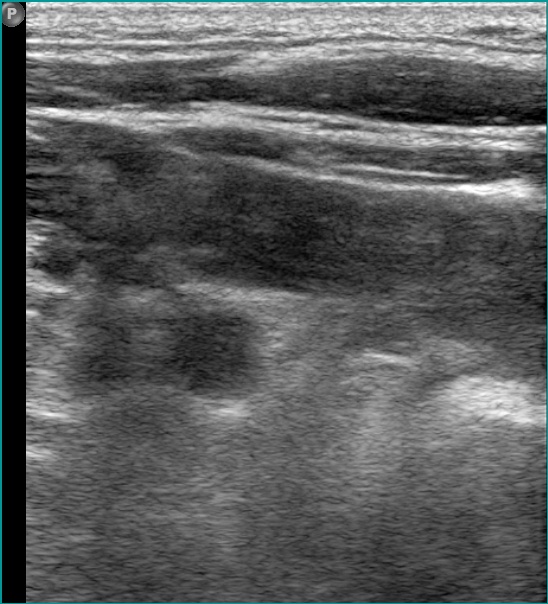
Thyroid ultrasound examination, with neck views.
Image 1: B-mode.
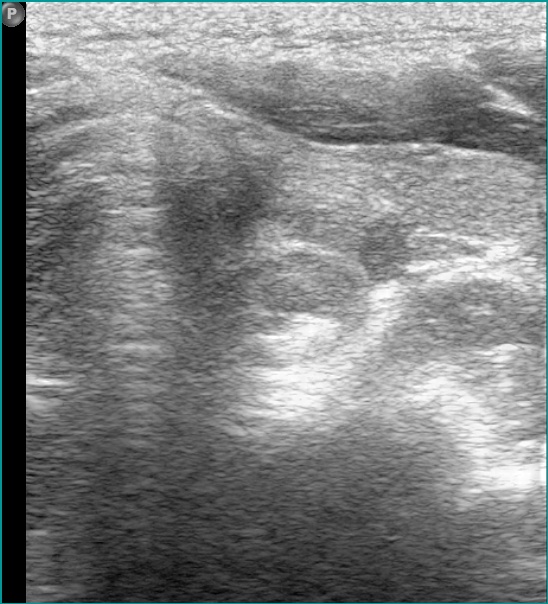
Image 2: B-mode.
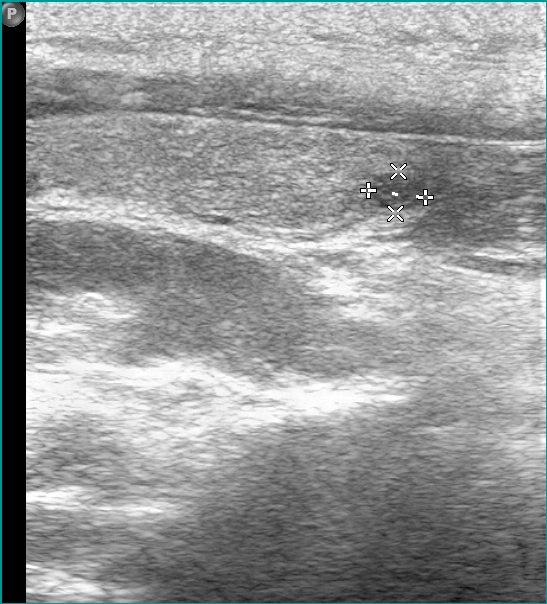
Image 3: B-mode, longitudinal, with calipers.
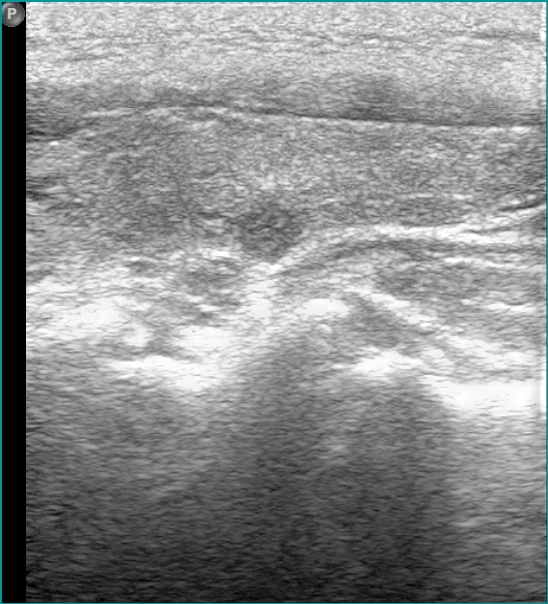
Image 4: B-mode.
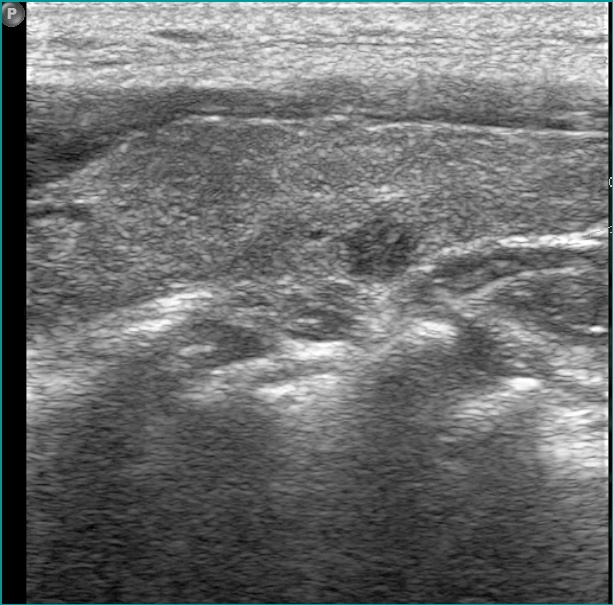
Image 5: B-mode.
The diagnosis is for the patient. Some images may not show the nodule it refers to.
Surgical histology: malignant.